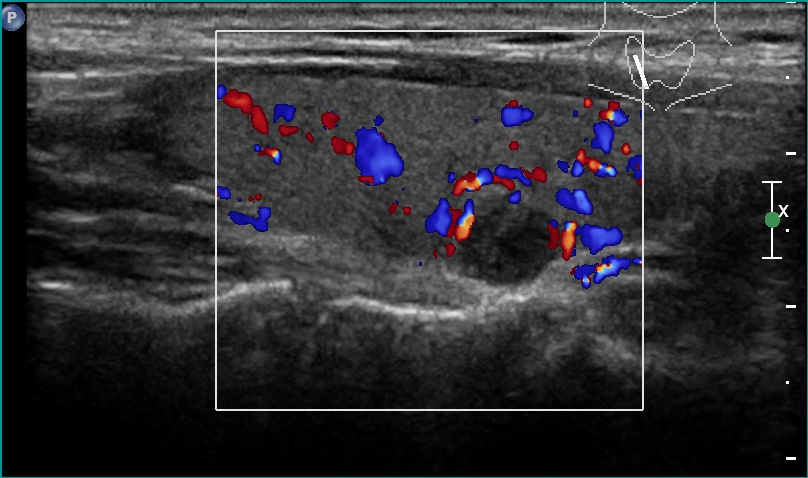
Thyroid ultrasound examination, with neck views.
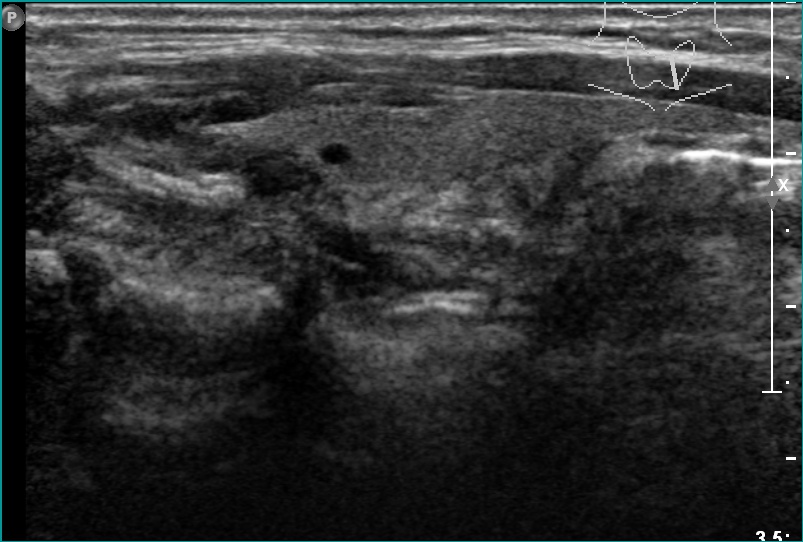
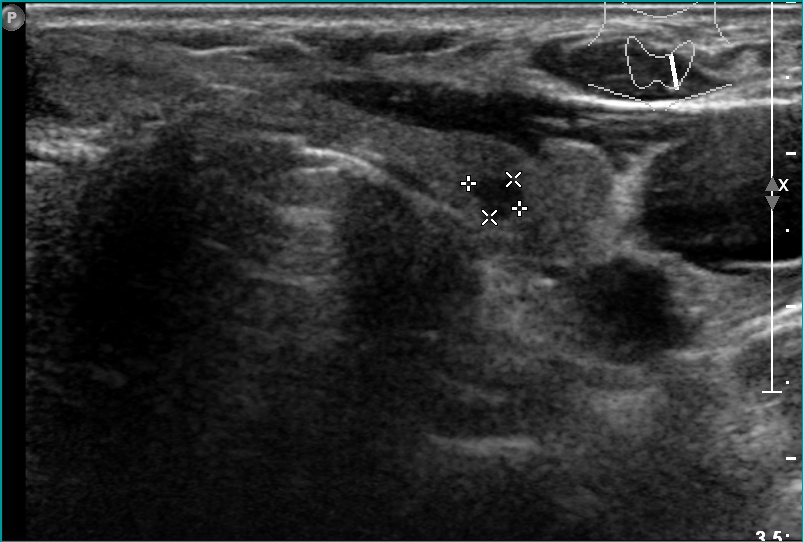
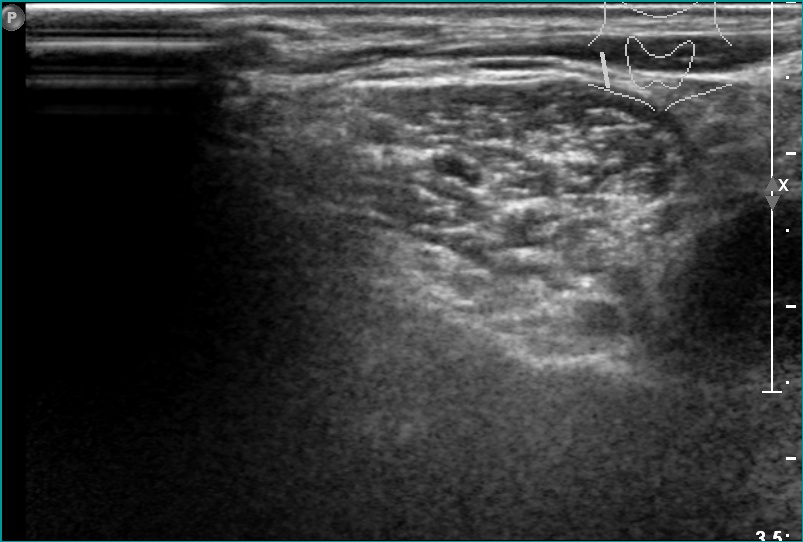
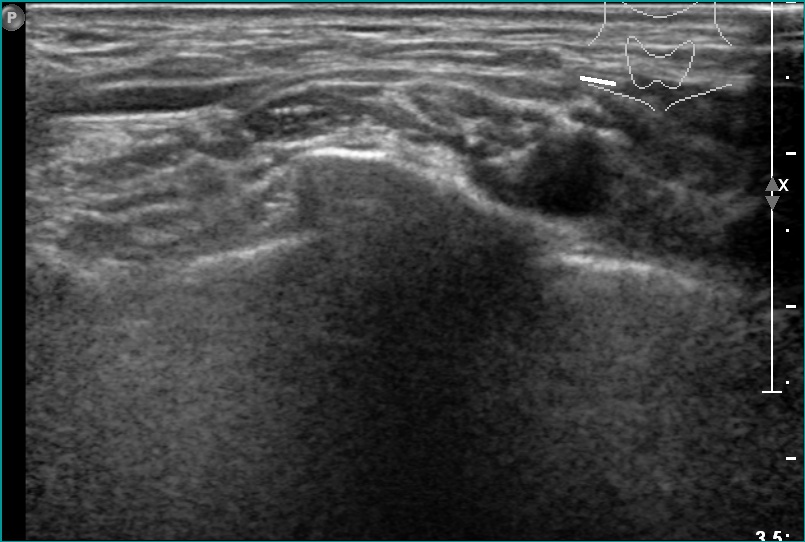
B-mode: images 2, 3, 4 and 5. Colour Doppler: image 1. Longitudinal: images 1 and 4. Calipers on image 3.
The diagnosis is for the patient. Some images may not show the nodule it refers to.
The thyroid tissue removed at surgery was malignant on histology.